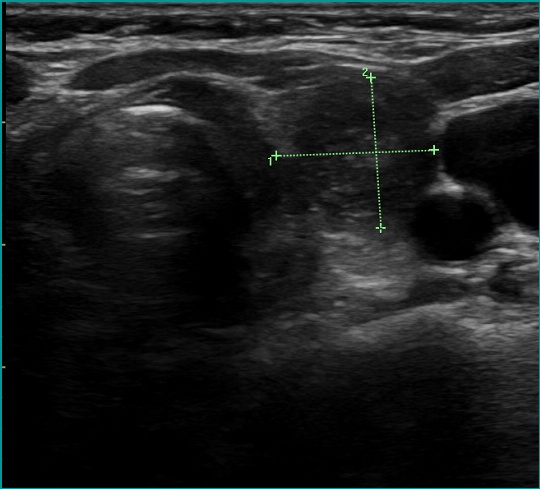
Thyroid ultrasound examination, with neck views.
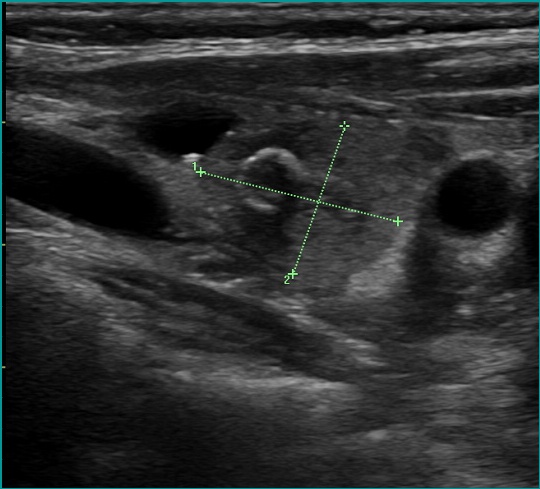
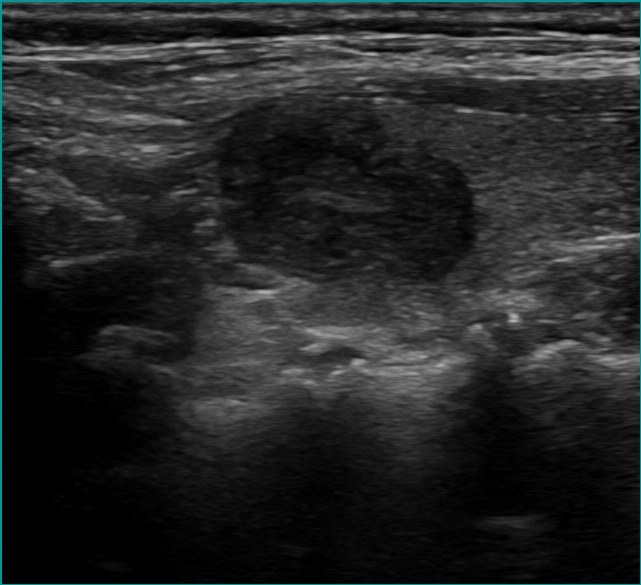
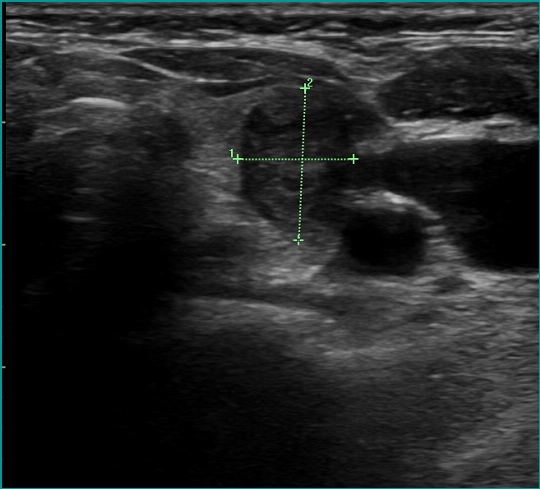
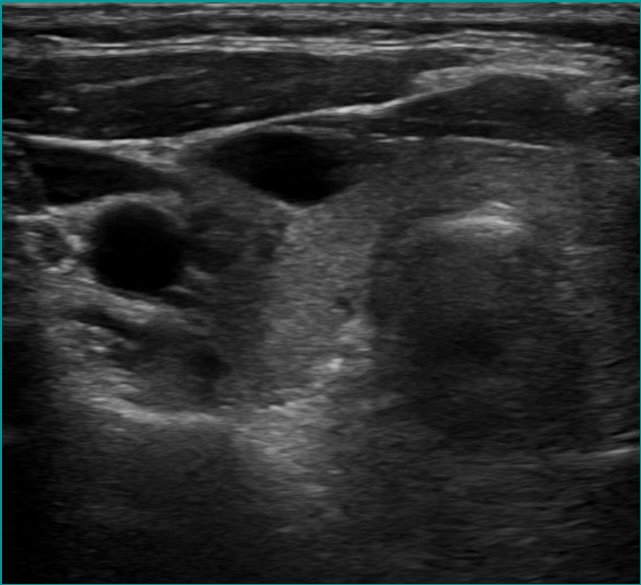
B-mode: all images. Transverse: images 1, 2 and 5. Calipers on images 1, 2 and 4.
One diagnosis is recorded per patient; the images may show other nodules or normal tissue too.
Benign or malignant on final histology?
Malignant.